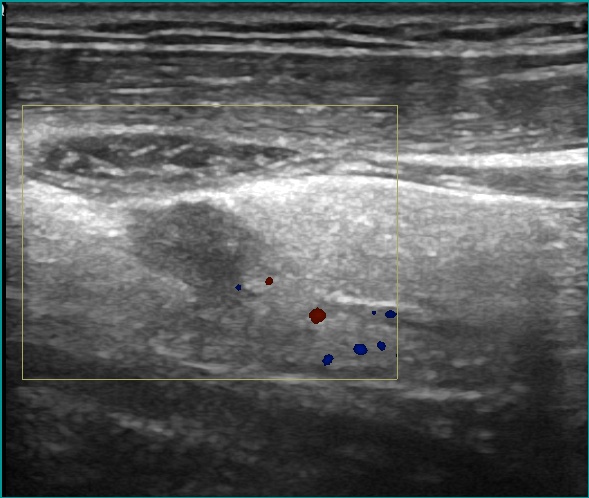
Ultrasound of the thyroid and neck.
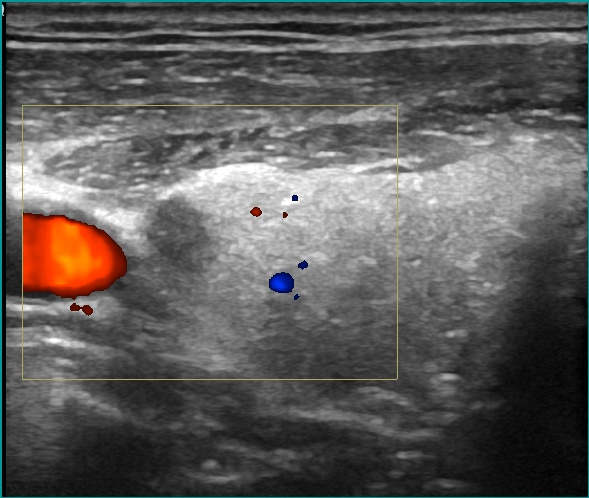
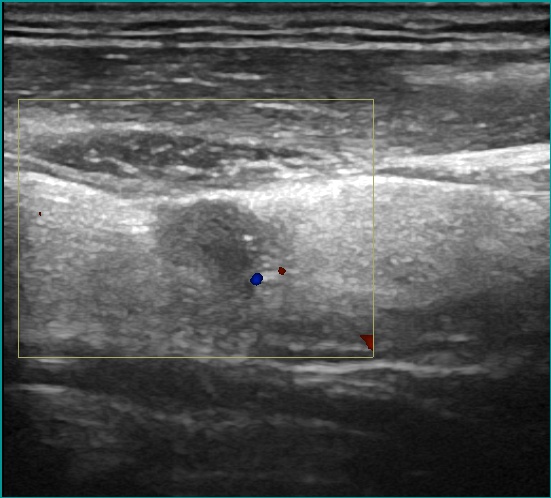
Colour flow Doppler: image 2. Doppler: images 1 and 3. Transverse: image 2. No calipers are shown.
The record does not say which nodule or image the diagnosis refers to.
Pathology outcome: benign.